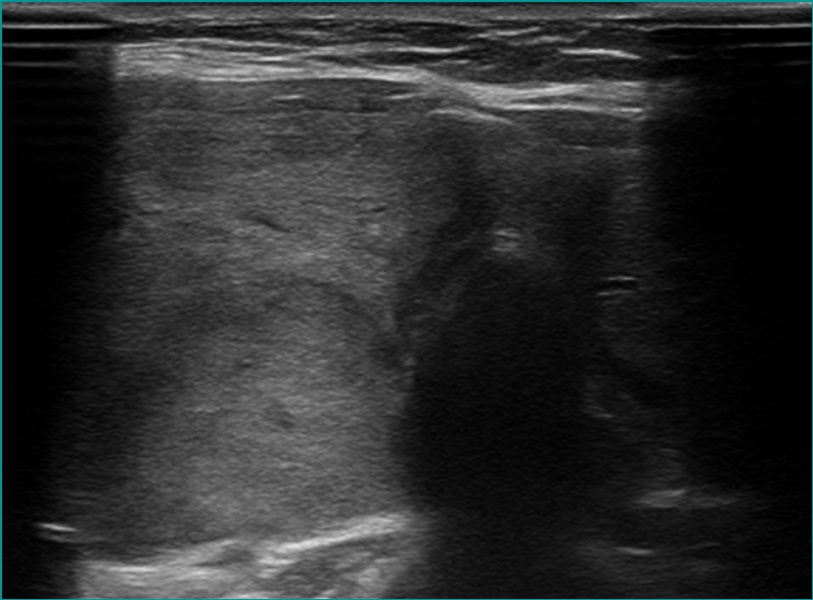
Ultrasound of the thyroid and neck.
Image 1: Grey-scale.
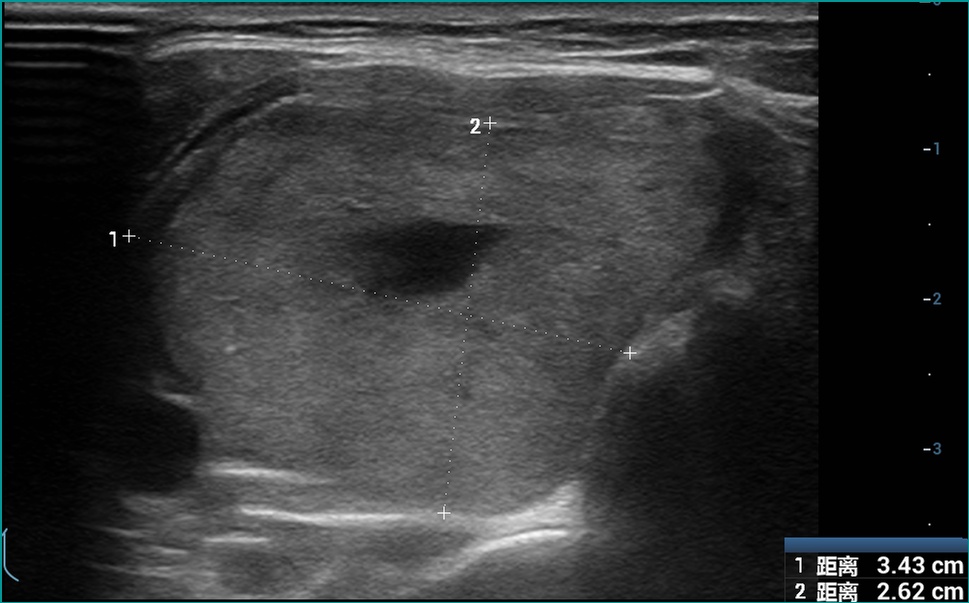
Image 2: Grey-scale, with calipers.
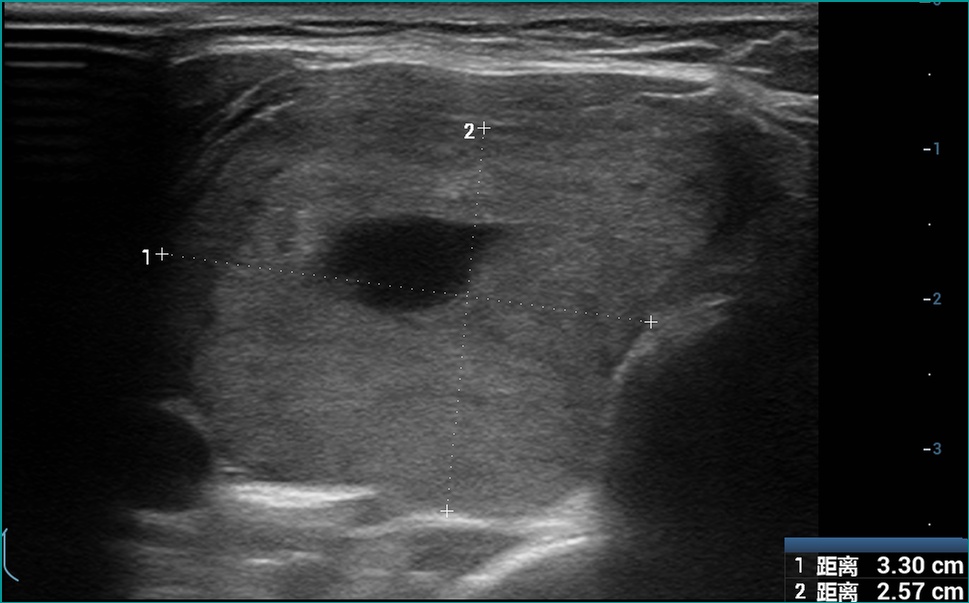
Image 3: Grey-scale, transverse, with calipers.
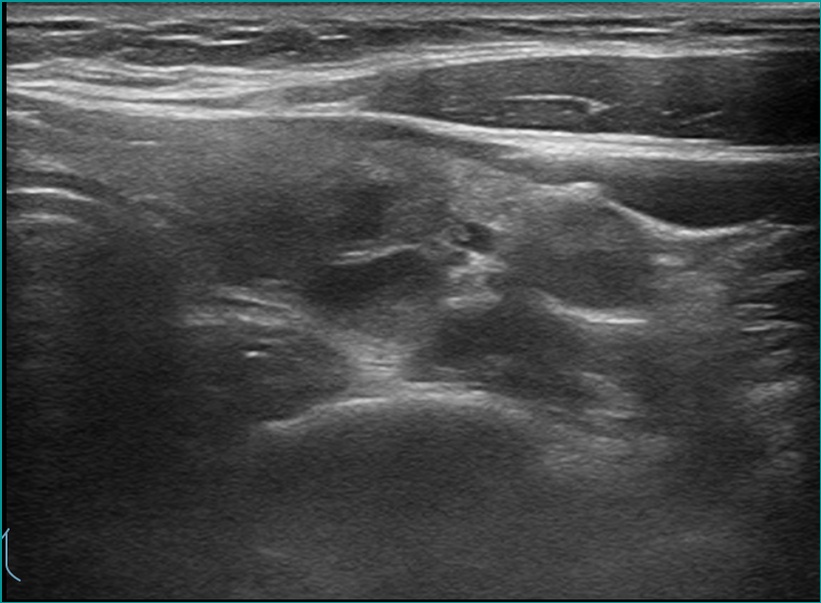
Image 4: Grey-scale.
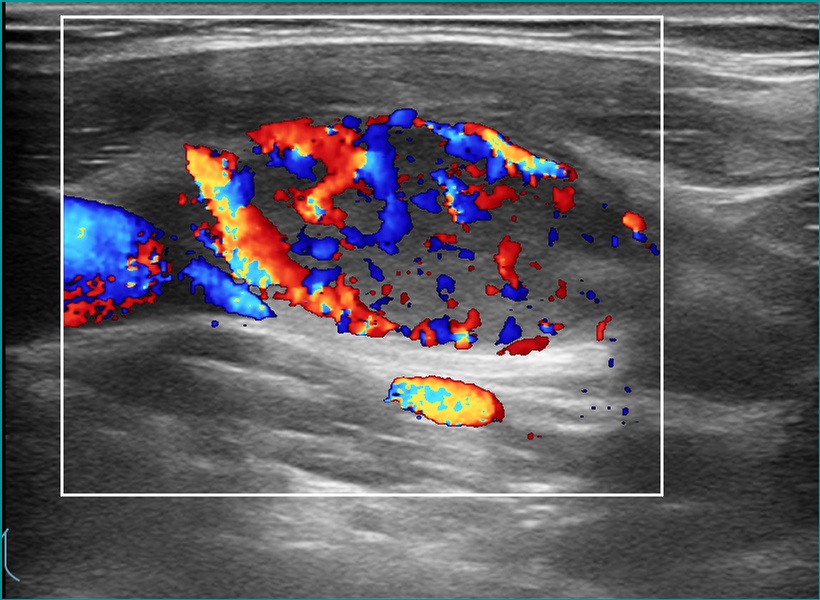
Image 5: Colour flow Doppler.
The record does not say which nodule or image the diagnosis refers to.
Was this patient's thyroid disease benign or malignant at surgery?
The thyroid tissue removed at surgery was malignant on histology.